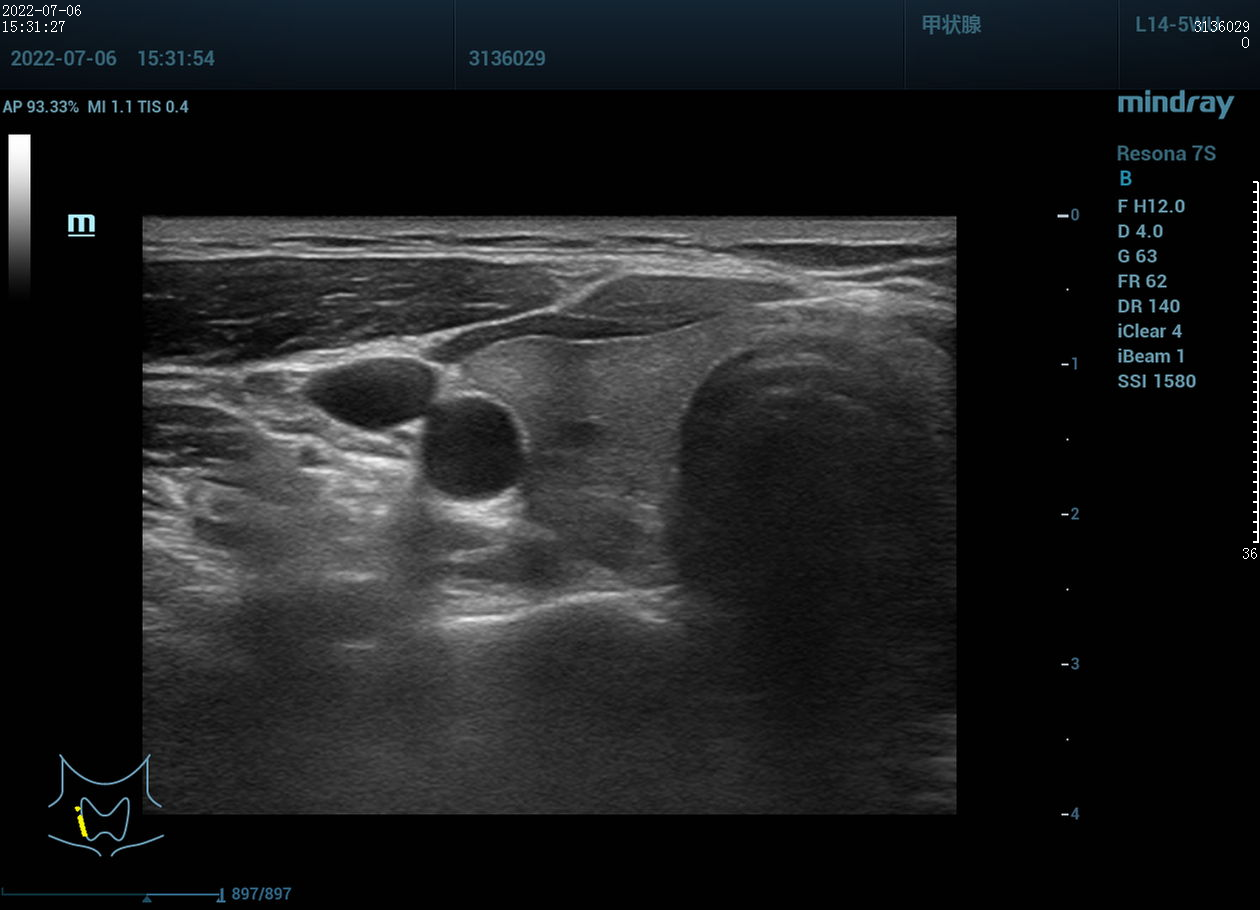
Thyroid and neck sonography.
Image 1: B-mode, transverse.
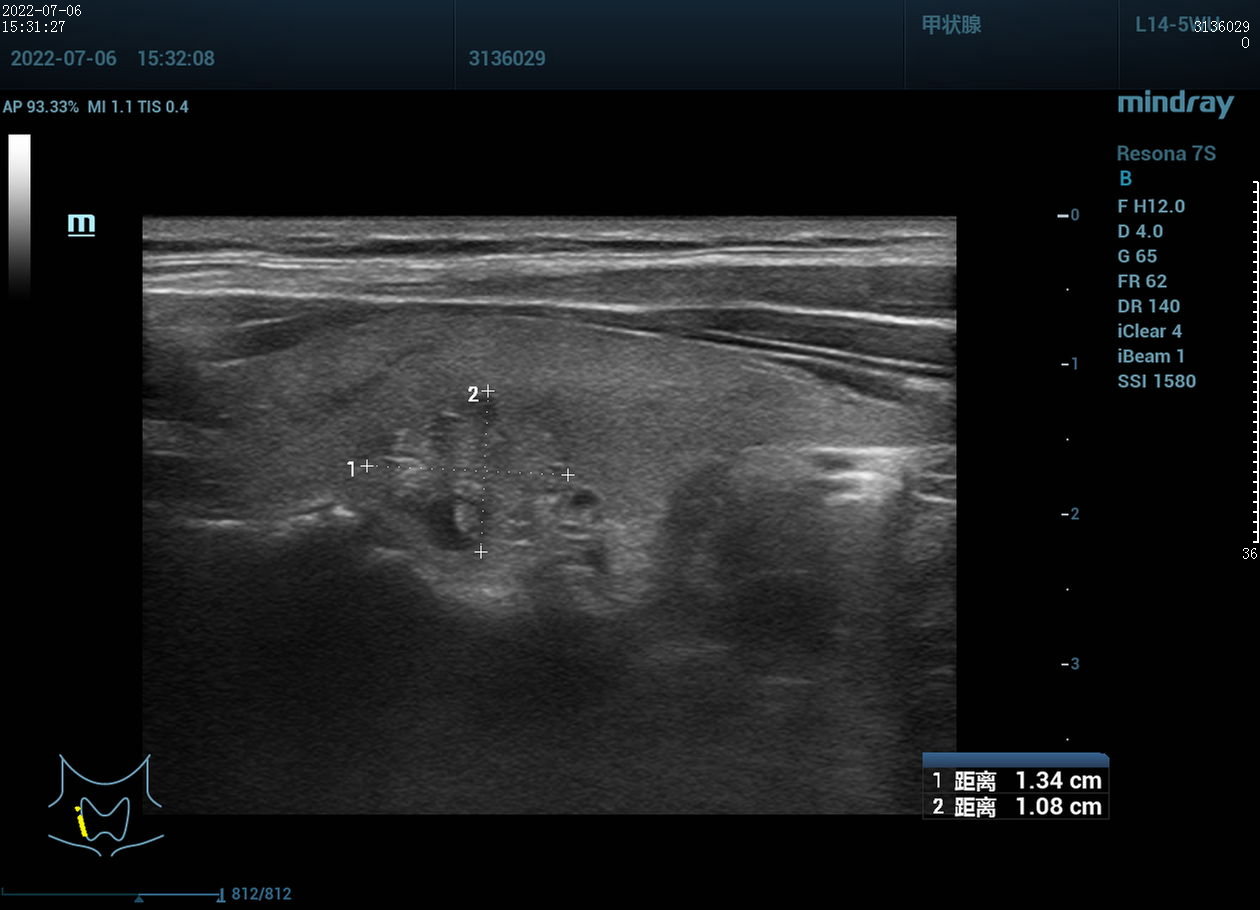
Image 2: B-mode, calipers placed.
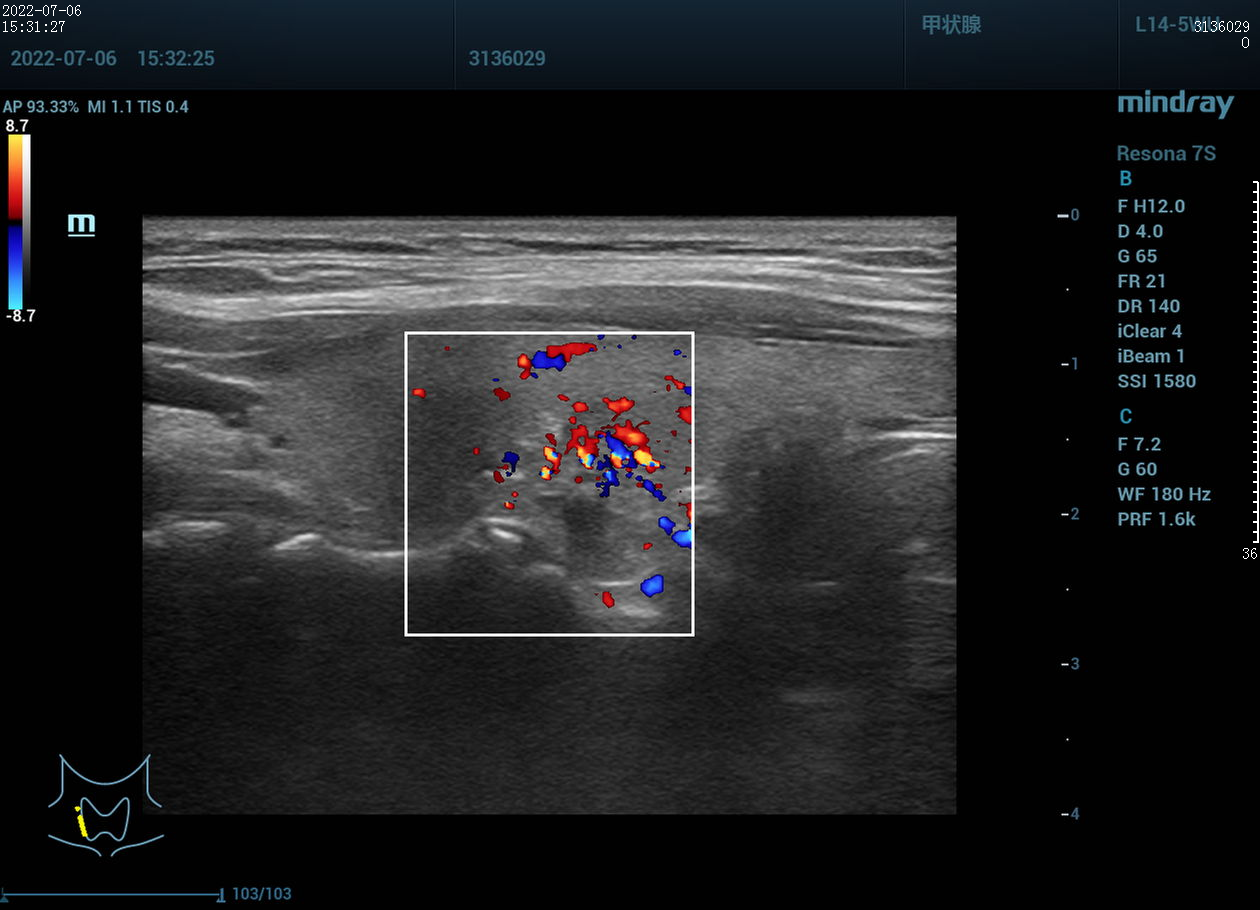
Image 3: Colour flow Doppler.
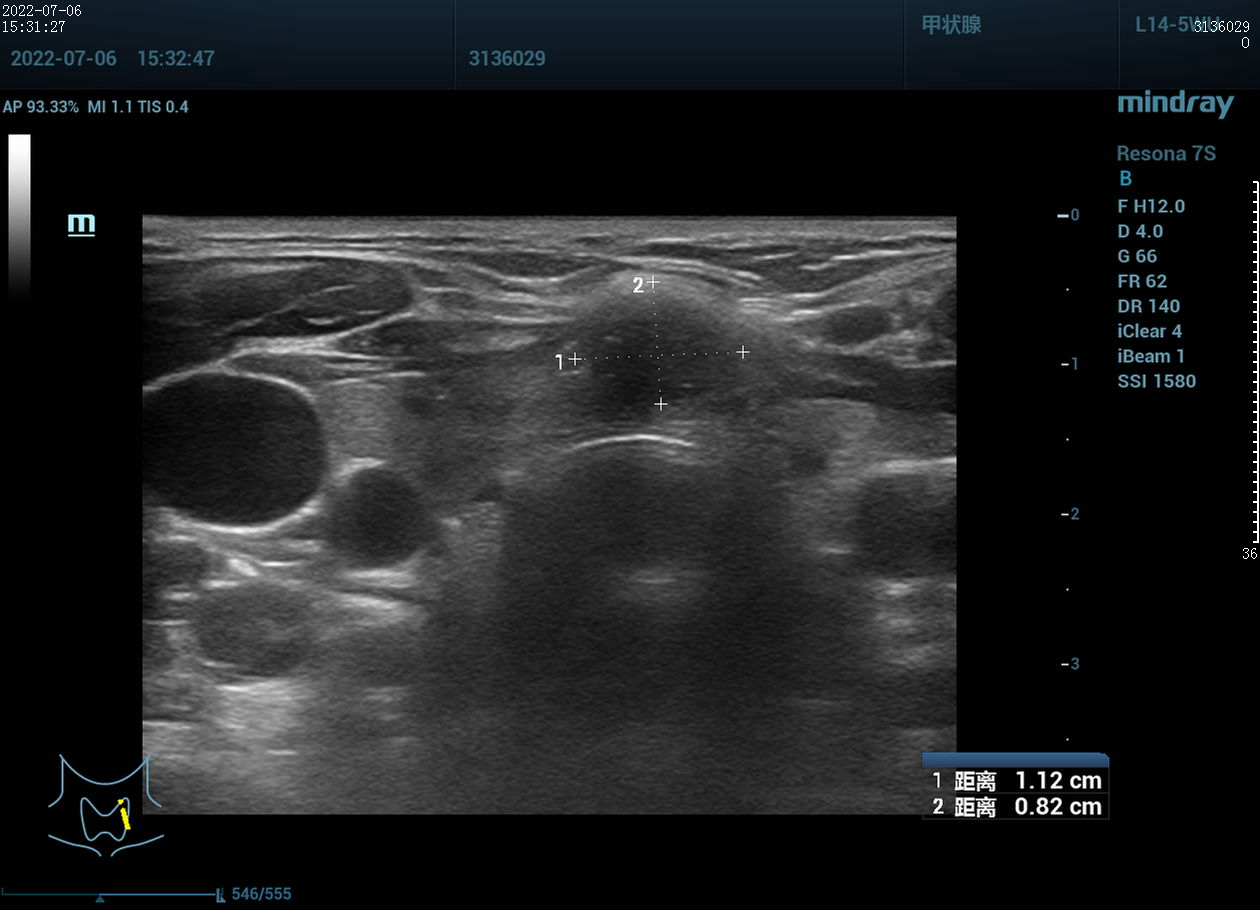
Image 4: B-mode, calipers placed.
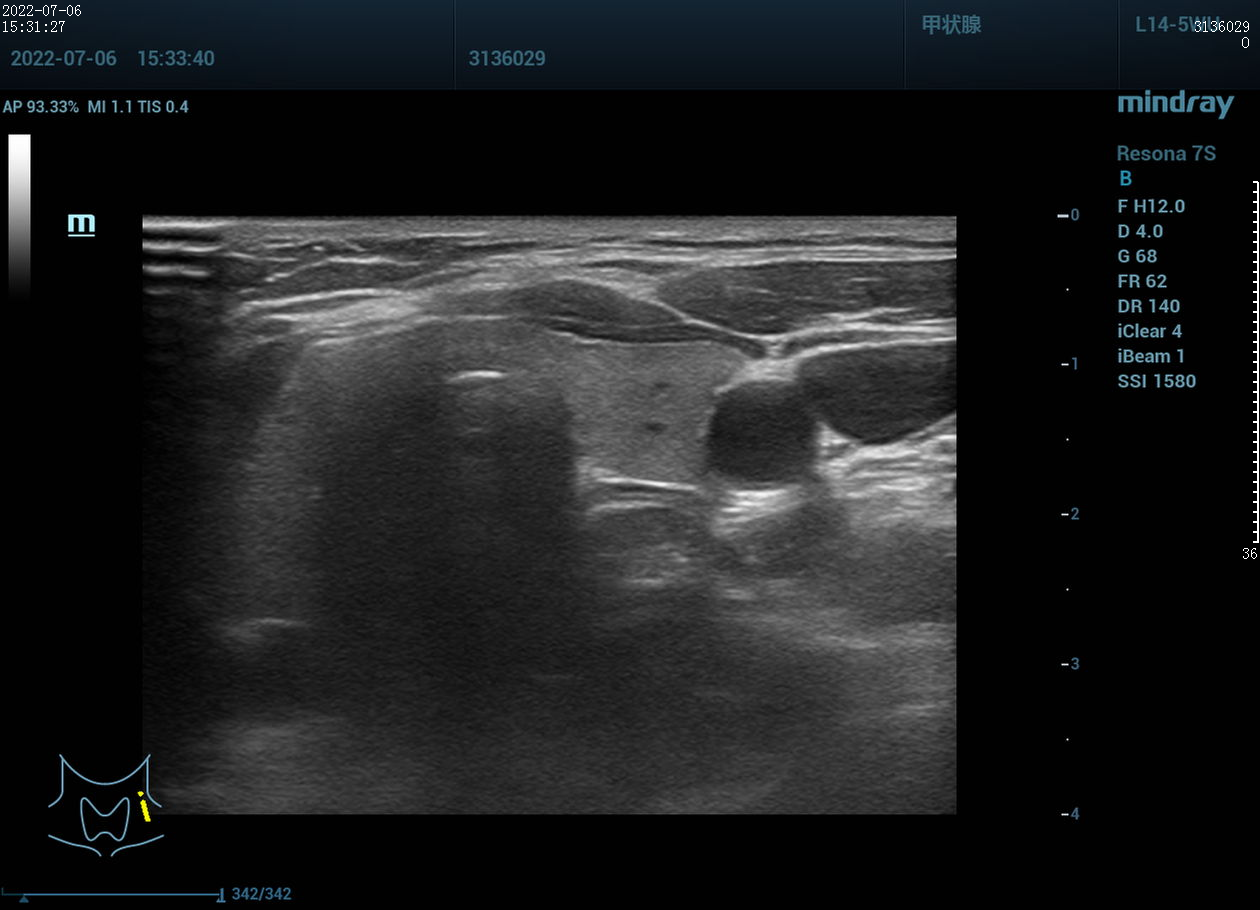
Image 5: B-mode.
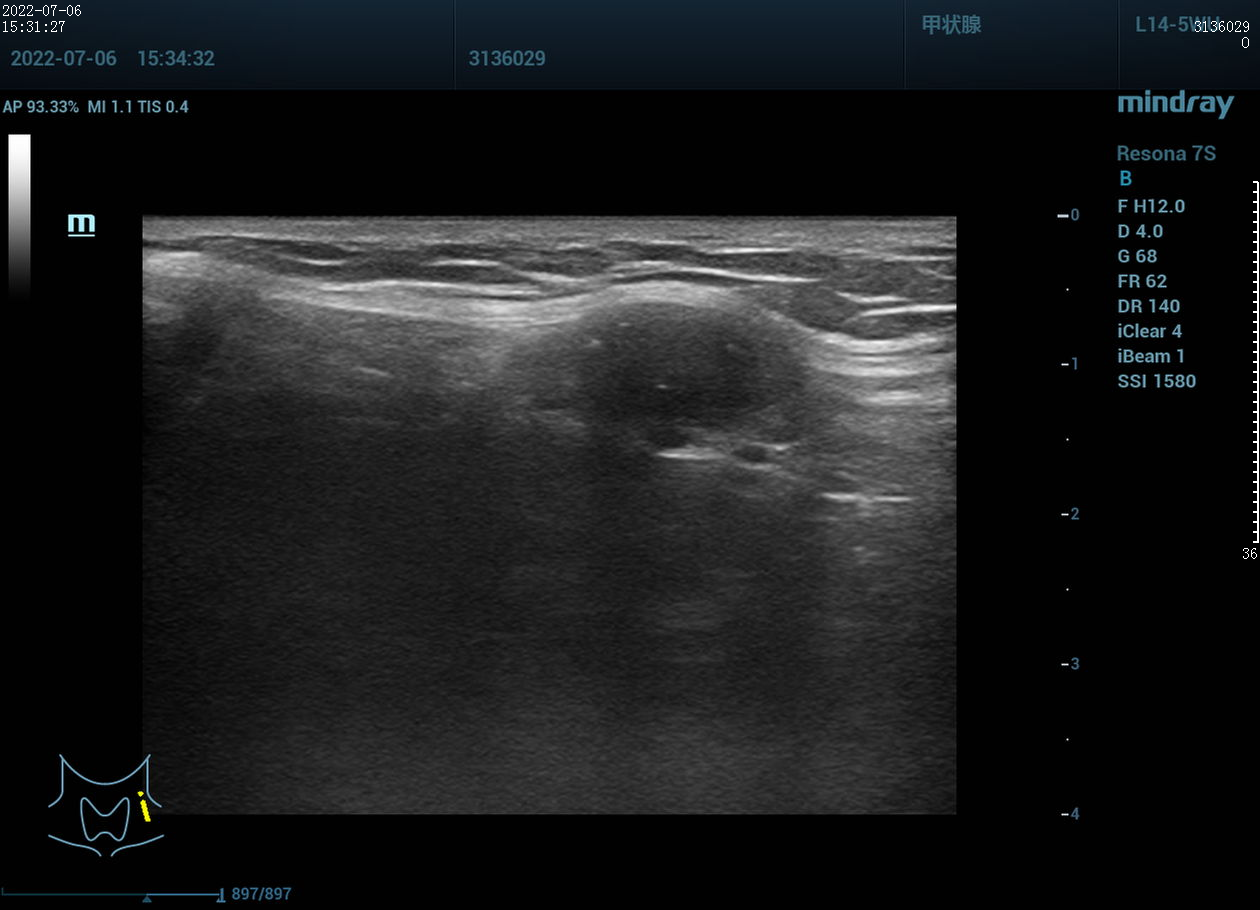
Image 6: B-mode.
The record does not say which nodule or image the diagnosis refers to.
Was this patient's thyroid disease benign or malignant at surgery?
Surgical histology: benign.